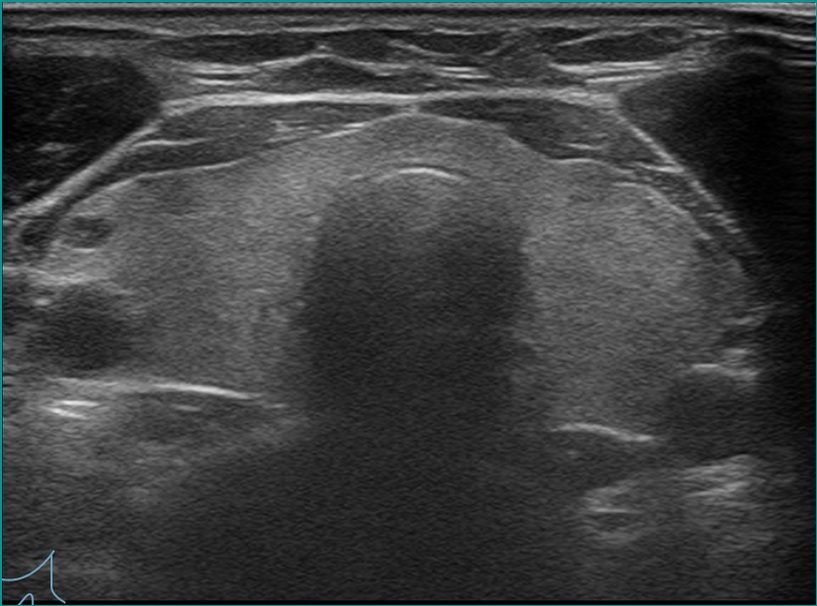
Ultrasound of the thyroid gland.
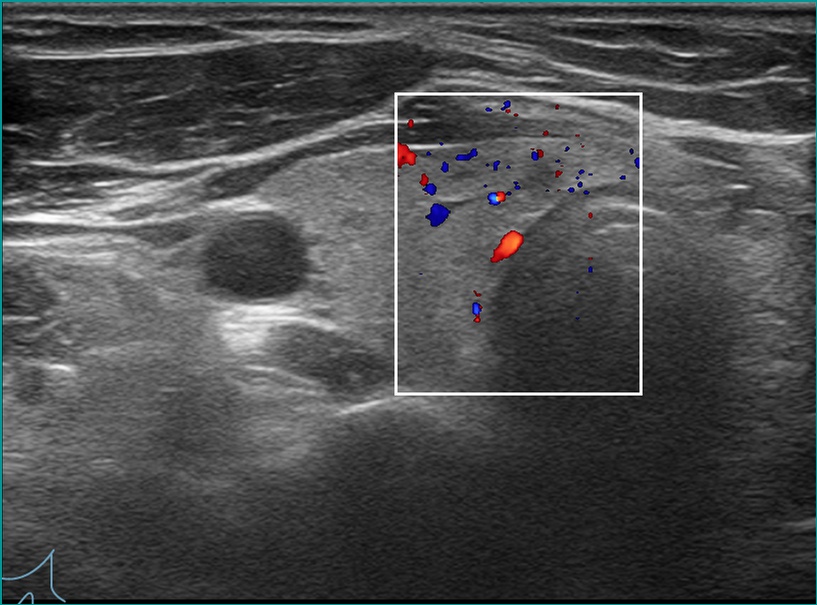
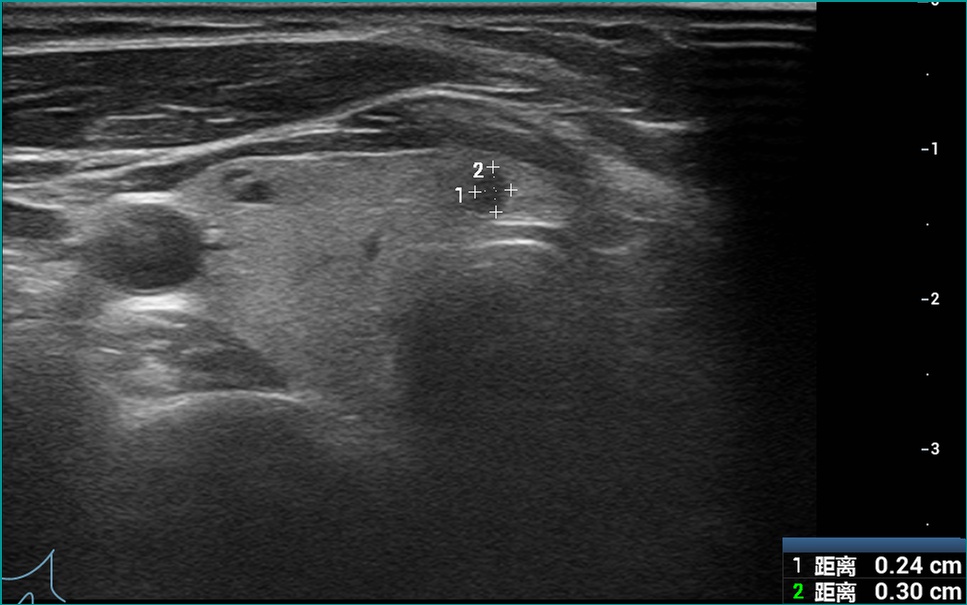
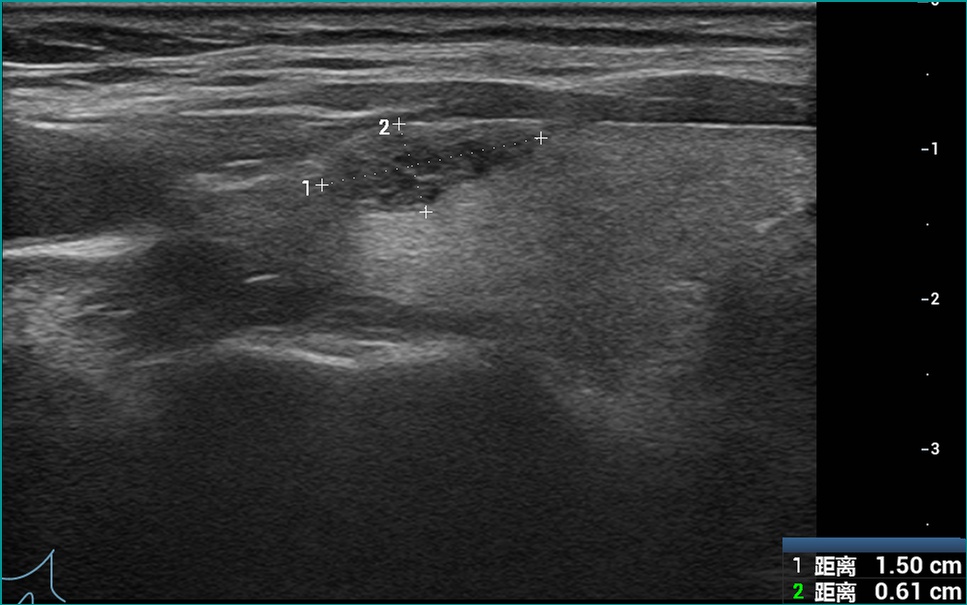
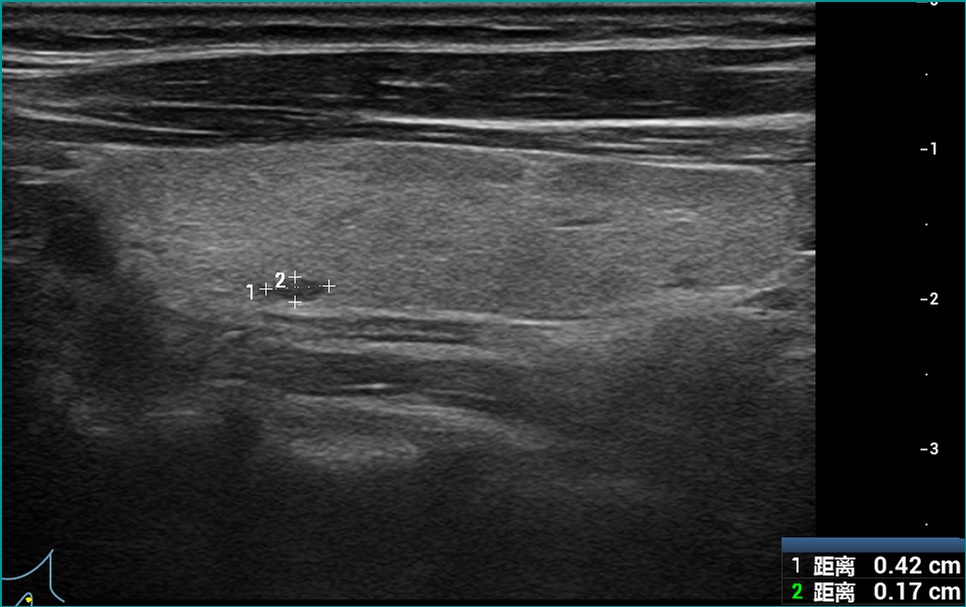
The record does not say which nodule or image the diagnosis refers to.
{"images": [{"image": 1, "mode": "B-mode", "plane": "transverse", "calipers": false}, {"image": 2, "mode": "colour Doppler", "plane": "transverse", "calipers": false}, {"image": 3, "mode": "B-mode", "plane": "transverse", "calipers": true}, {"image": 4, "mode": "B-mode", "plane": null, "calipers": true}, {"image": 5, "mode": "B-mode", "plane": "longitudinal", "calipers": true}], "surgical_pathology": "malignant"}